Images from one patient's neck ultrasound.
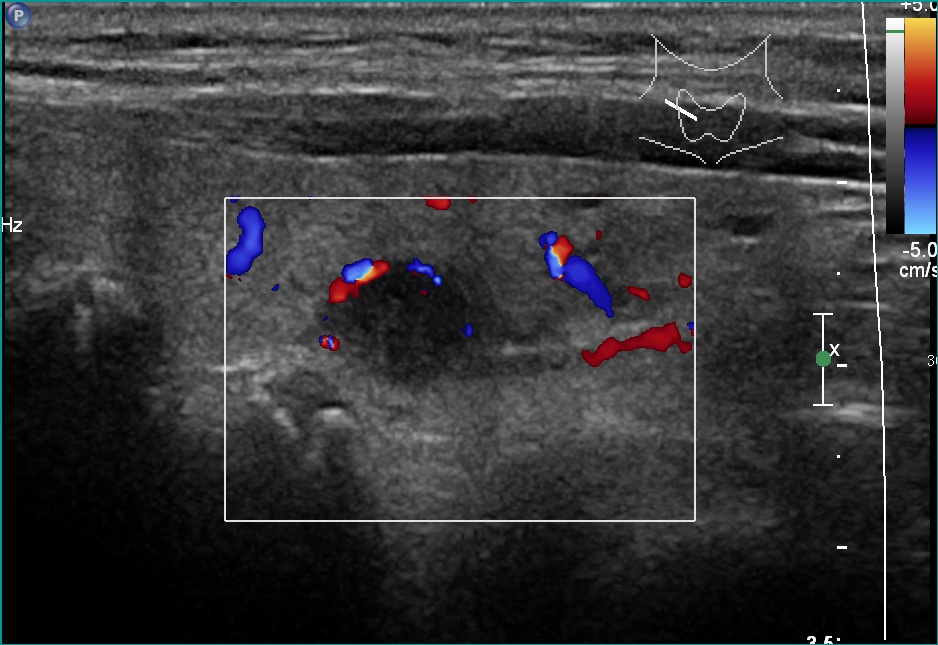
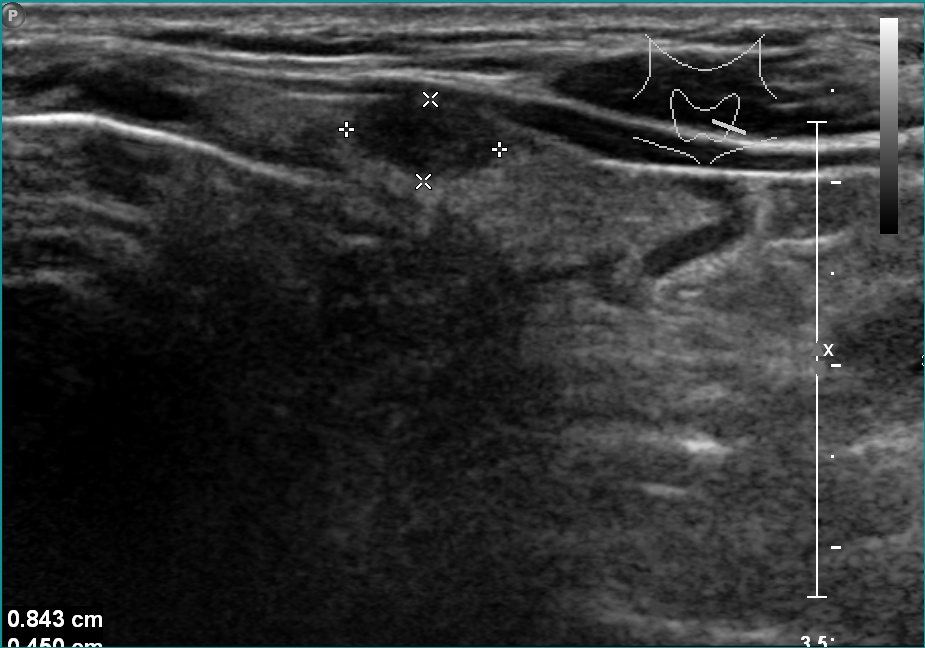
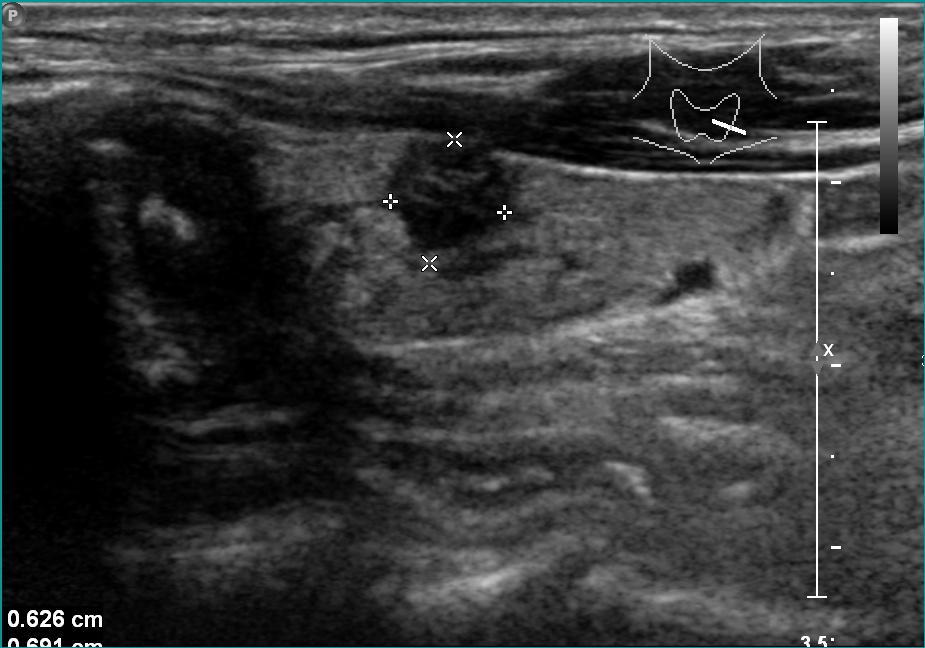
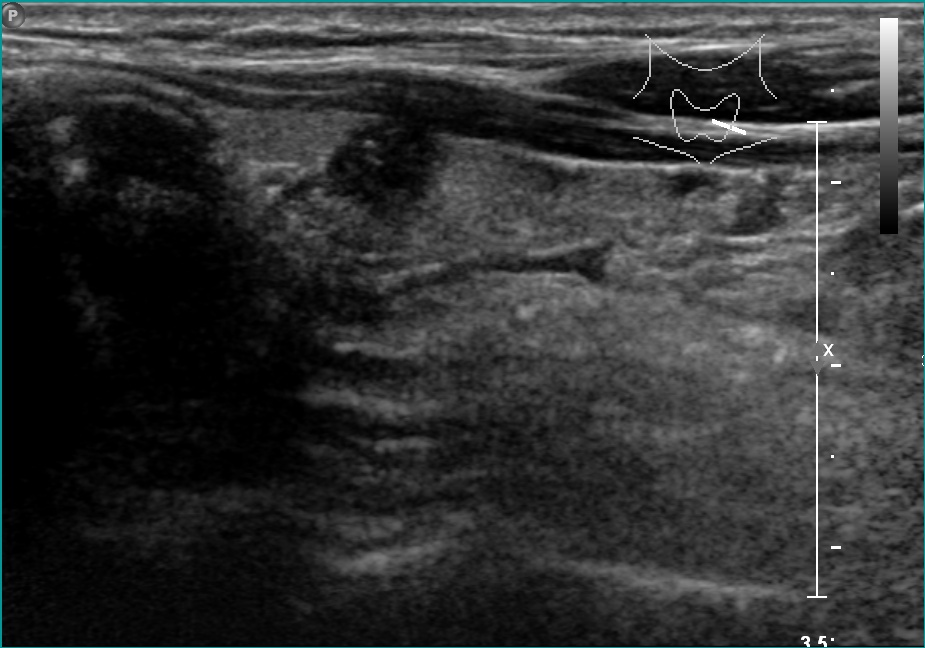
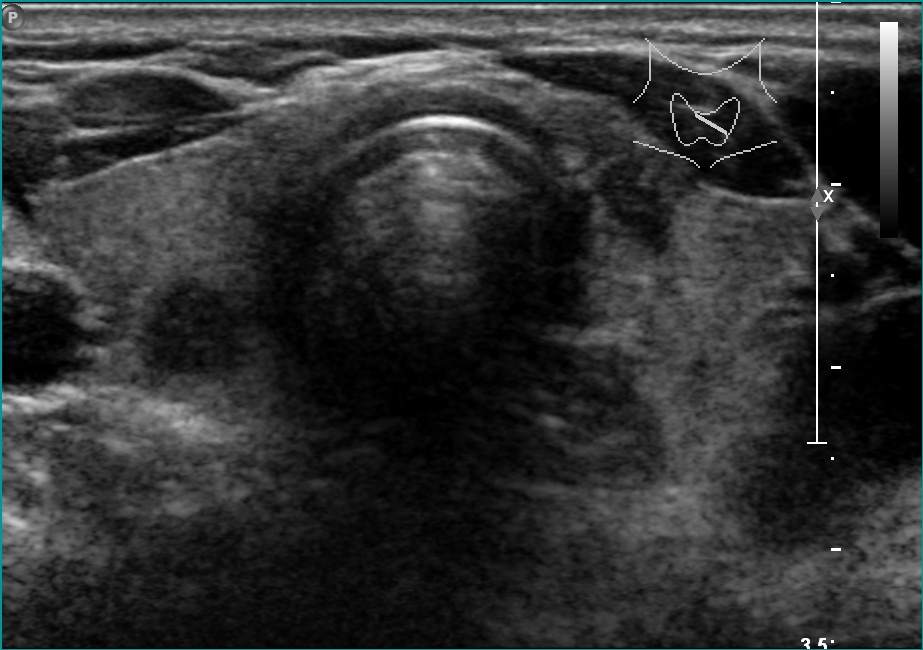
Grey-scale: images 2, 3, 4 and 5. Colour Doppler: image 1. Calipers on images 2 and 3.
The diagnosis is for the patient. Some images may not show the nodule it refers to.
The thyroid tissue removed at surgery was malignant on histology.